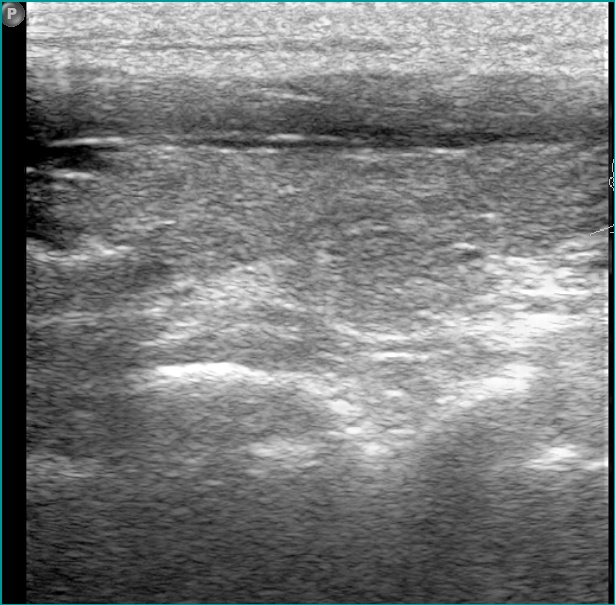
Neck ultrasound for thyroid disease.
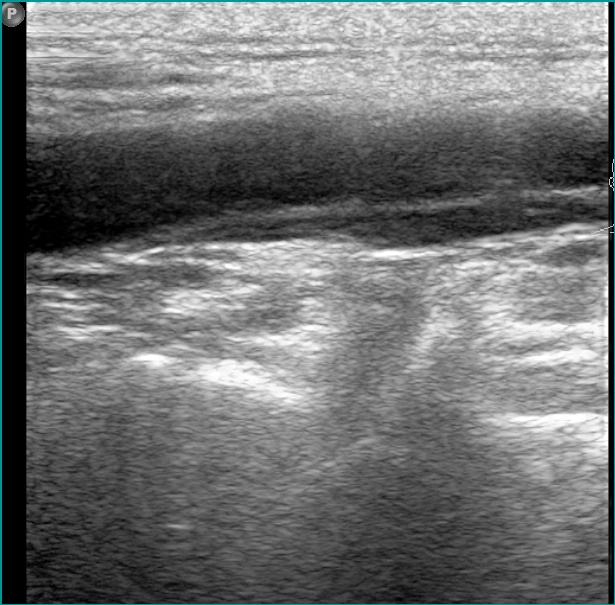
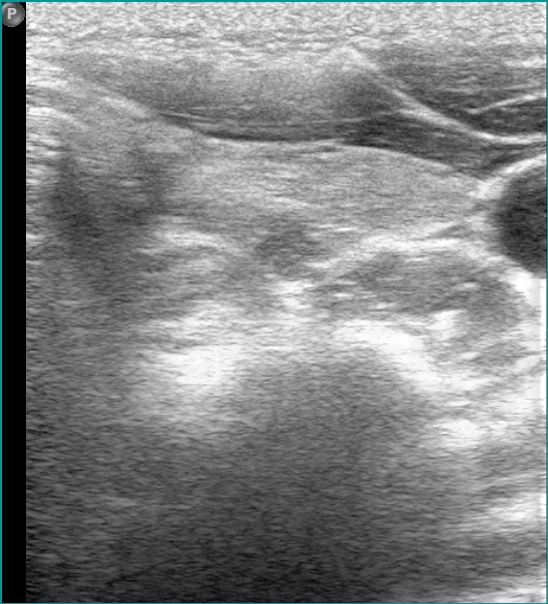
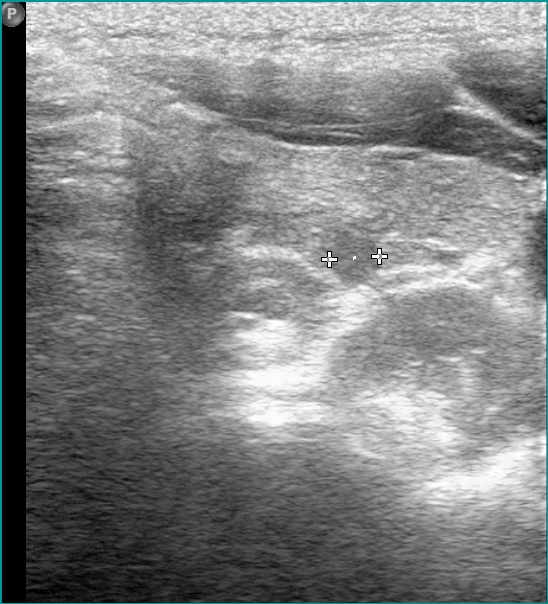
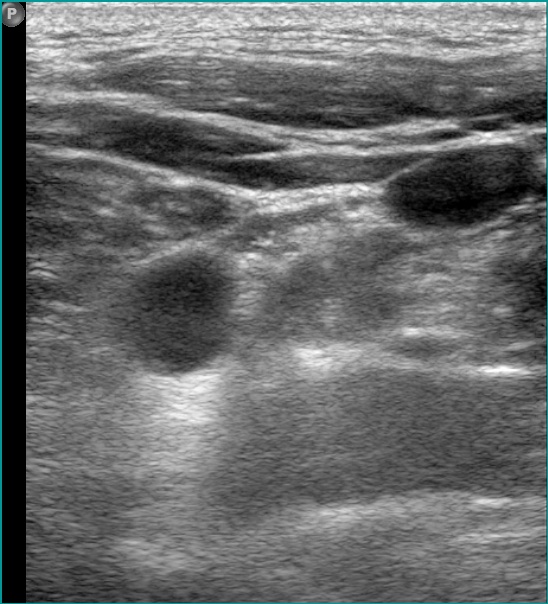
Grey-scale: all images. Transverse: image 3. Calipers are placed on image 4.
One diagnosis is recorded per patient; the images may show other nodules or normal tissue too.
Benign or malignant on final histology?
Malignant.